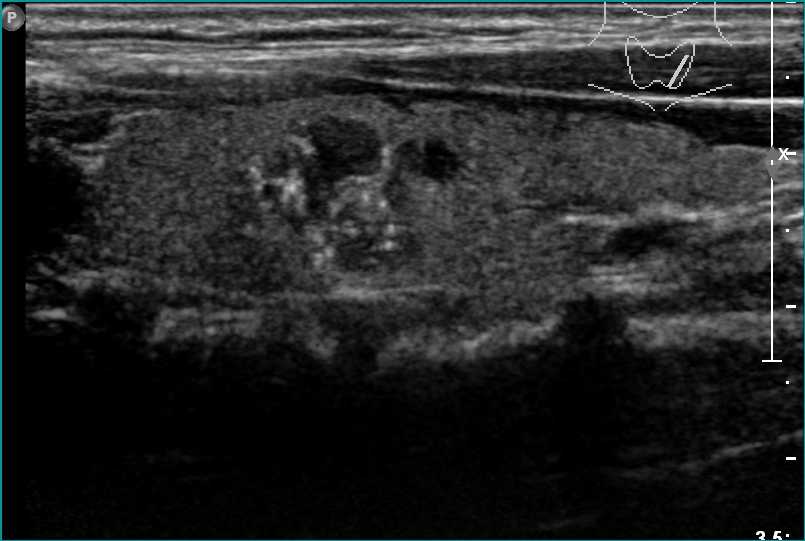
Thyroid and neck sonography.
Image 1: B-mode.
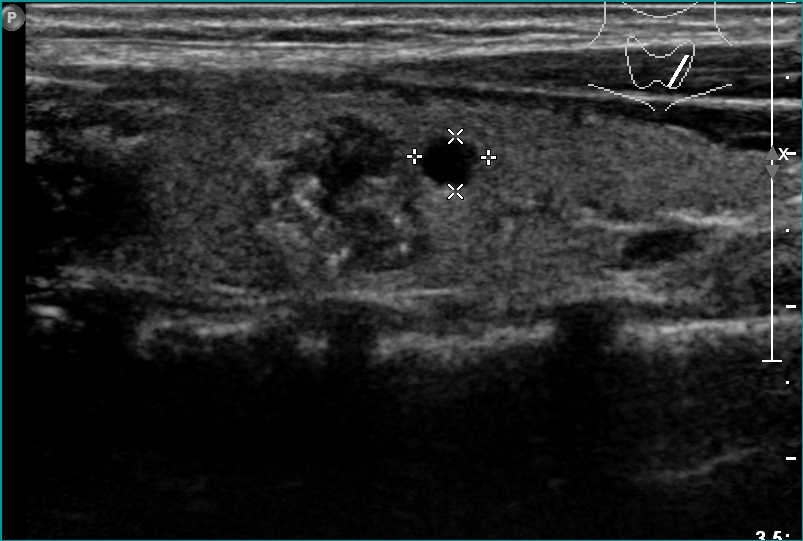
Image 2: B-mode, with calipers.
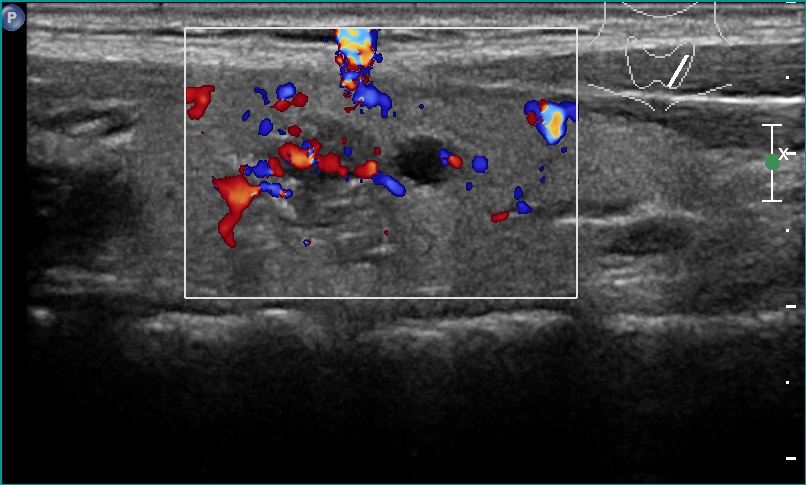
Image 3: Colour Doppler.
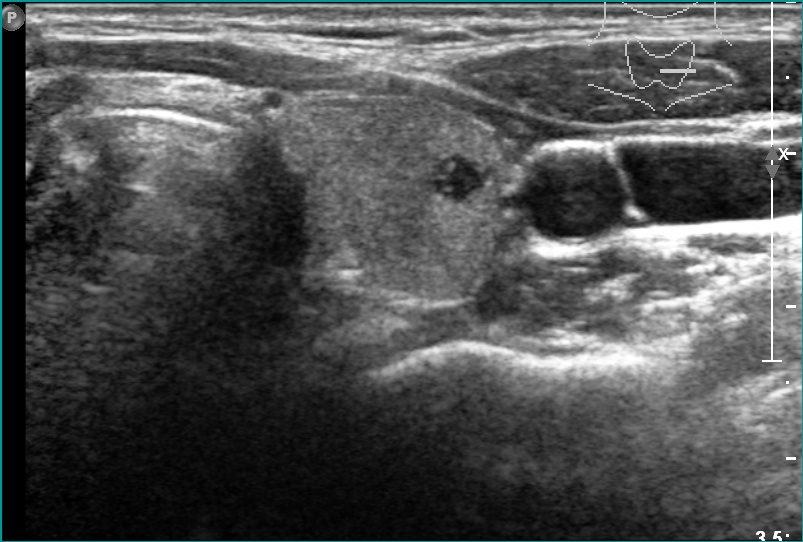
Image 4: B-mode, transverse.
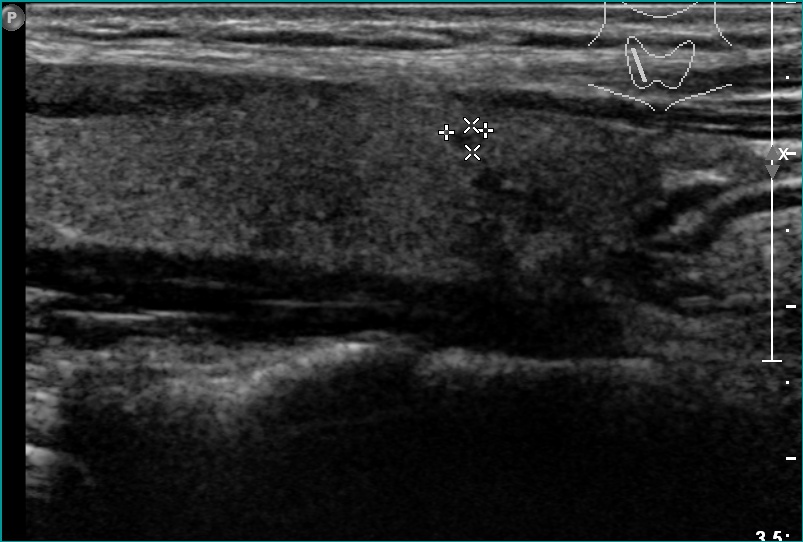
Image 5: B-mode, longitudinal, with calipers.
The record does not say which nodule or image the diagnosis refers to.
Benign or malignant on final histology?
Malignant.